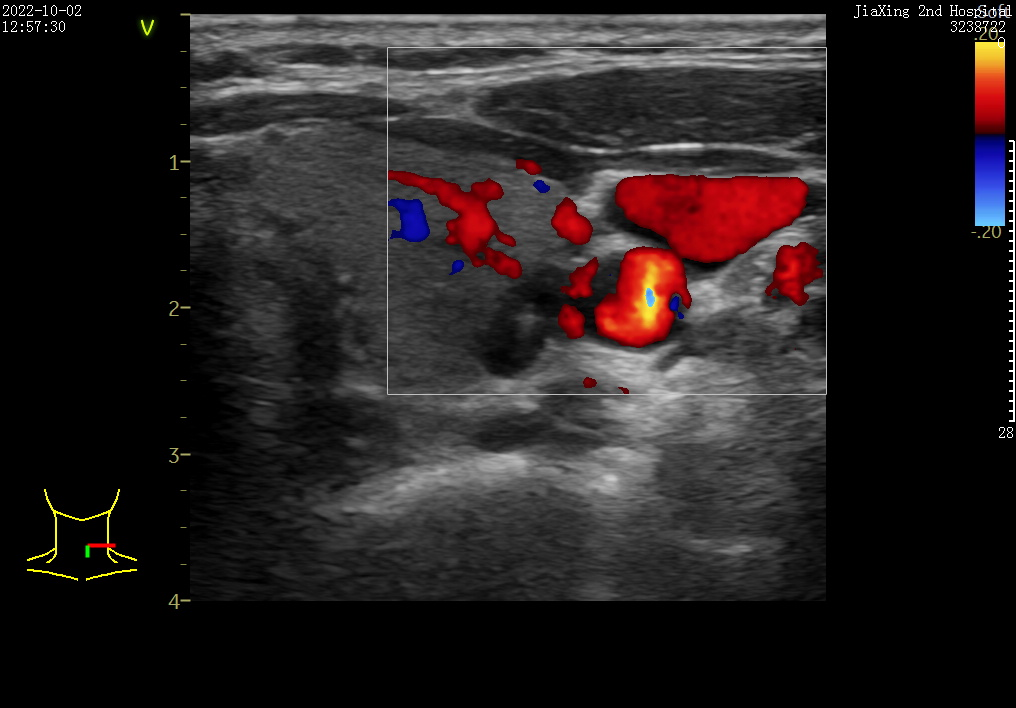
Thyroid and neck sonography.
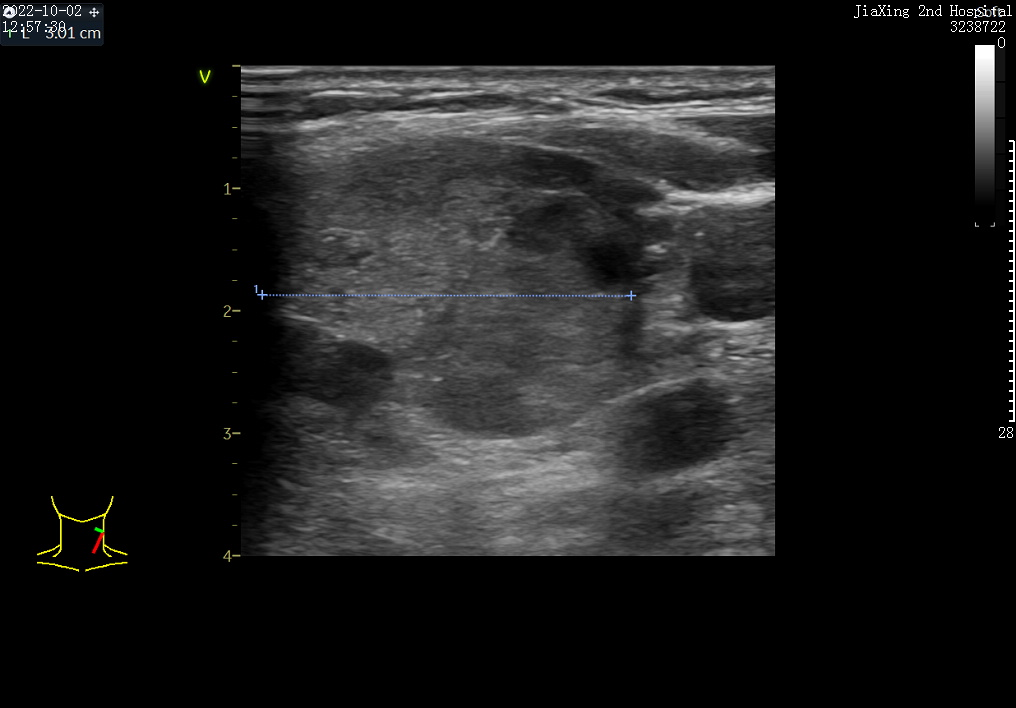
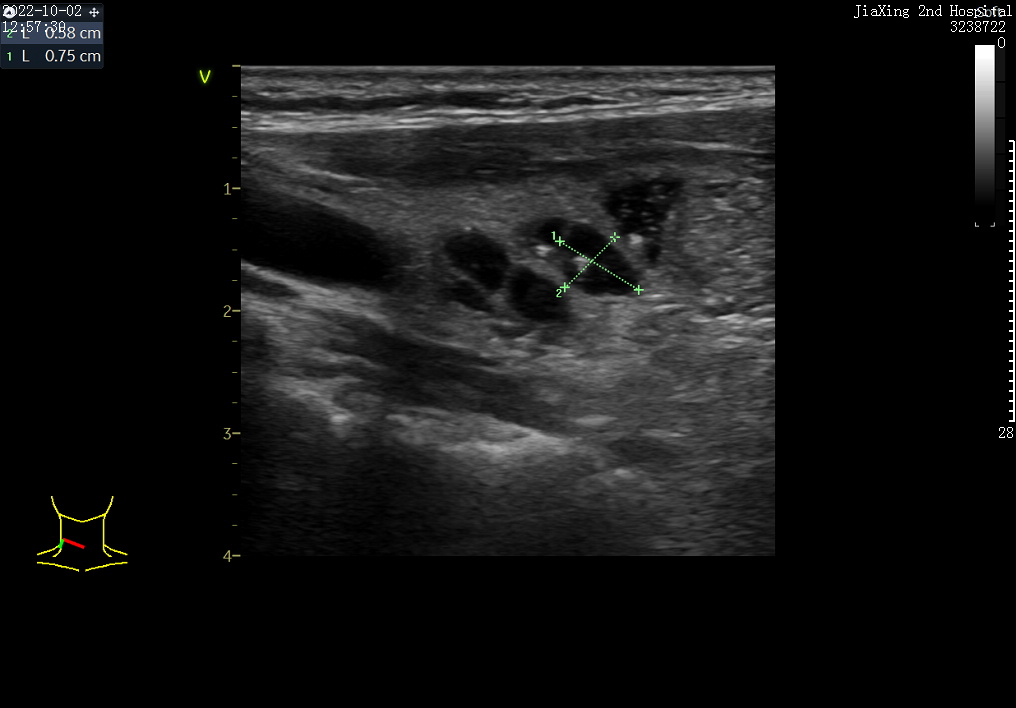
B-mode: images 2 and 3. Colour flow Doppler: image 1. Calipers on images 2 and 3.
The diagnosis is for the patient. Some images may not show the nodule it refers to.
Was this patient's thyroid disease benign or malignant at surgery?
Benign.